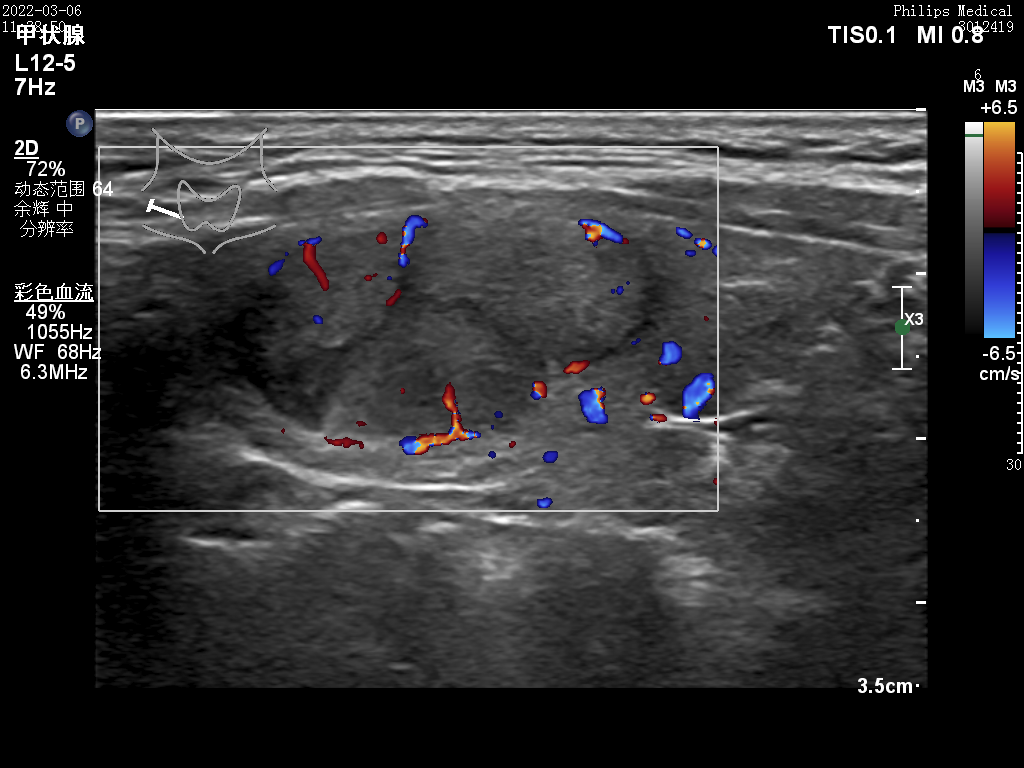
Ultrasound of the thyroid and neck.
Image 1: Colour flow Doppler.
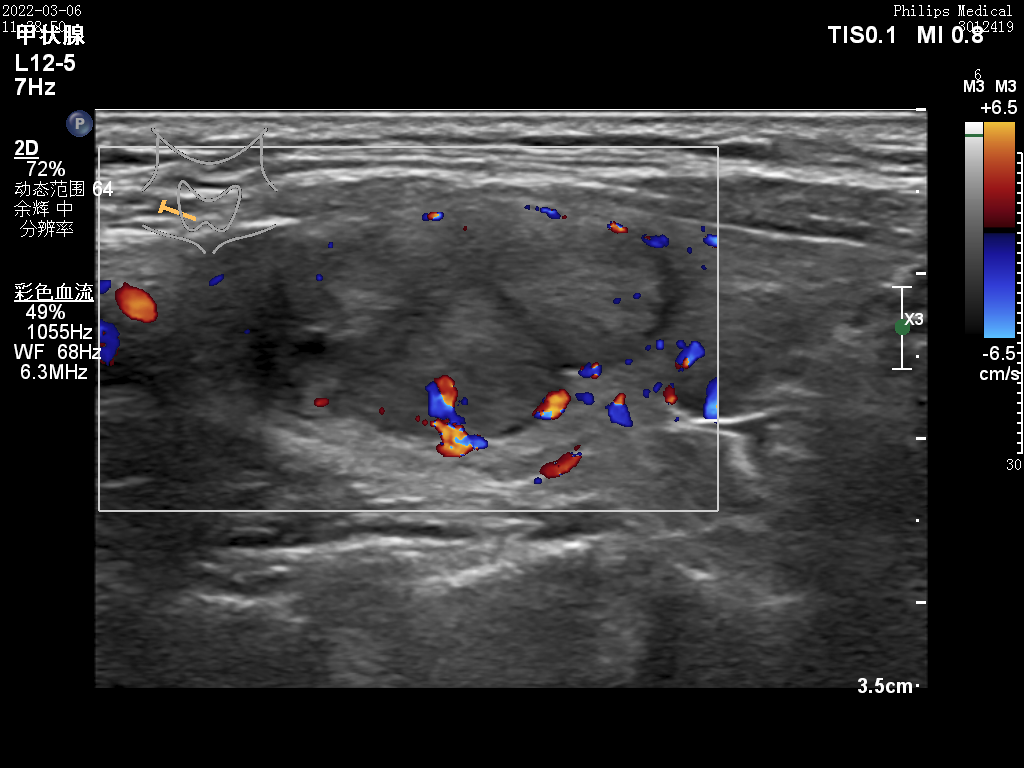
Image 2: Colour flow Doppler.
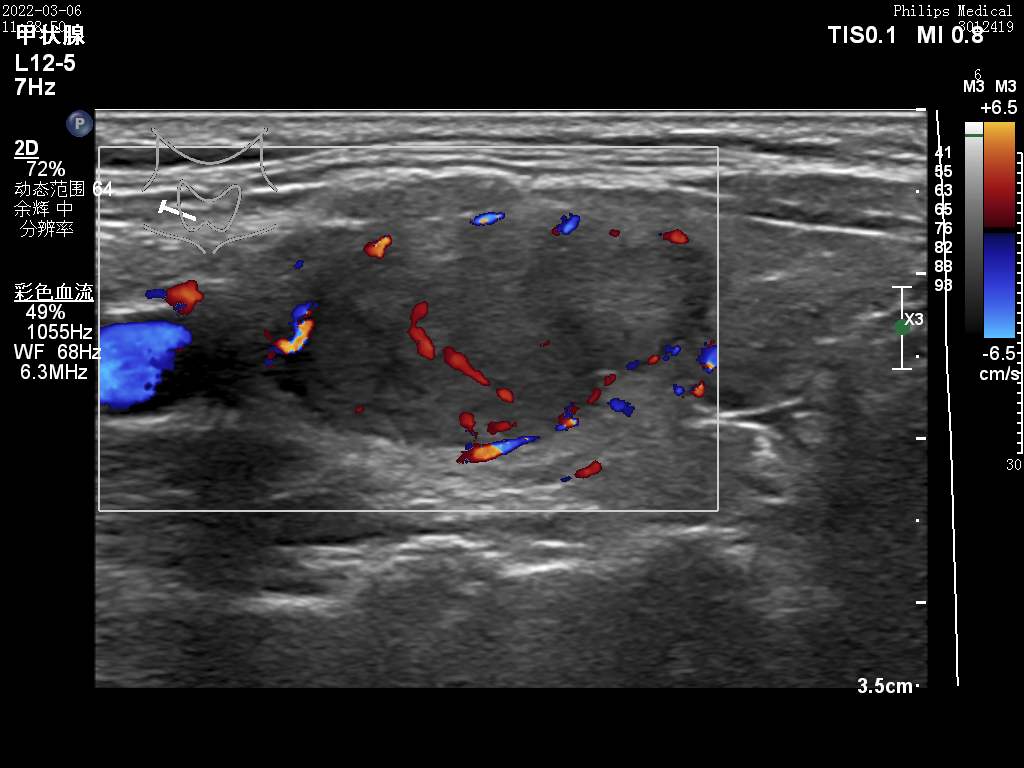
Image 3: Colour flow Doppler.
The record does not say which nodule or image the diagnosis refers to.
Postoperative pathology: benign.